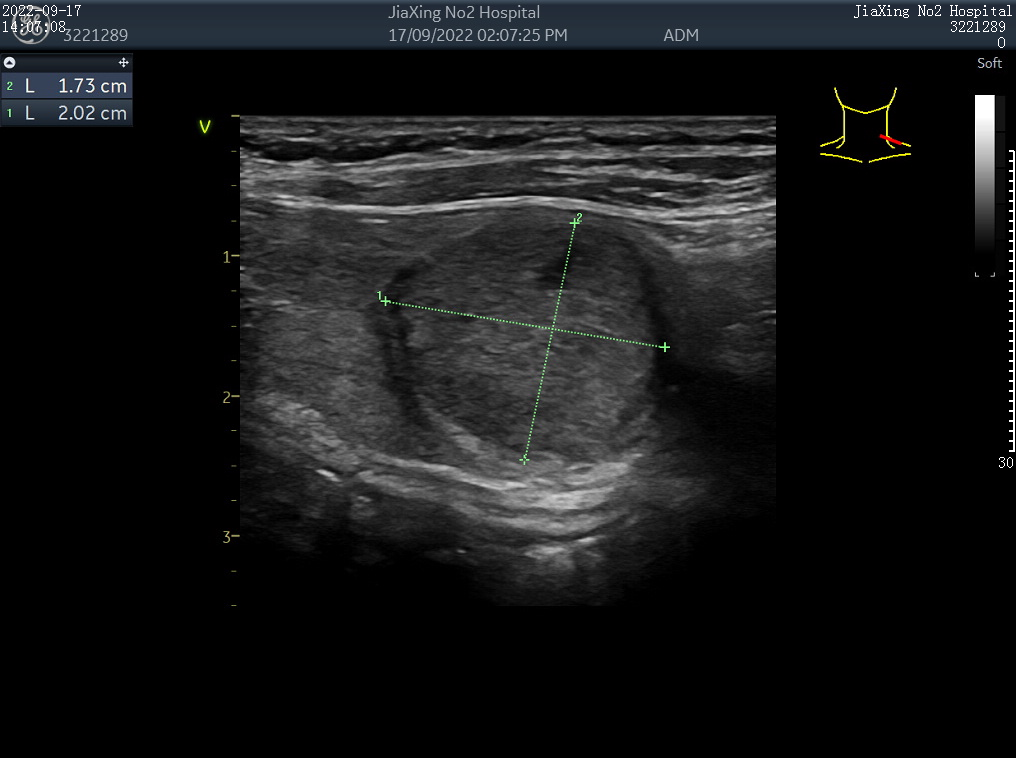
Neck ultrasound for thyroid disease.
Image 1: Grey-scale, with calipers.
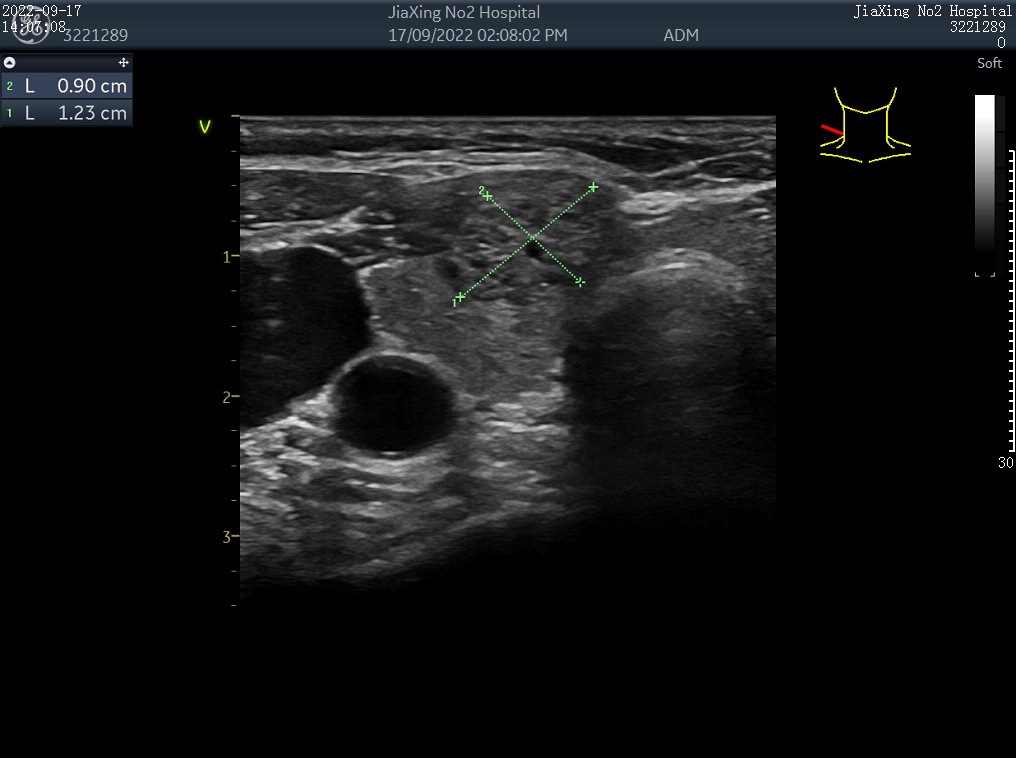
Image 2: Grey-scale, transverse, with calipers.
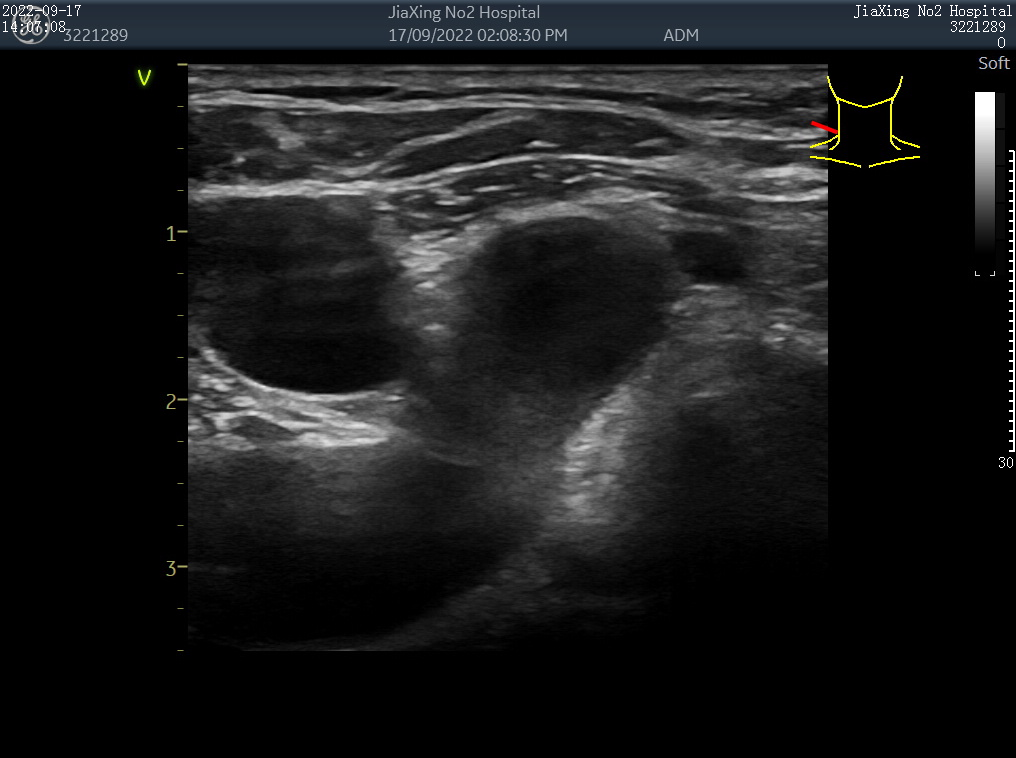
Image 3: Grey-scale.
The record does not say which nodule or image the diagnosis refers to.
Histology (surgical specimen): benign.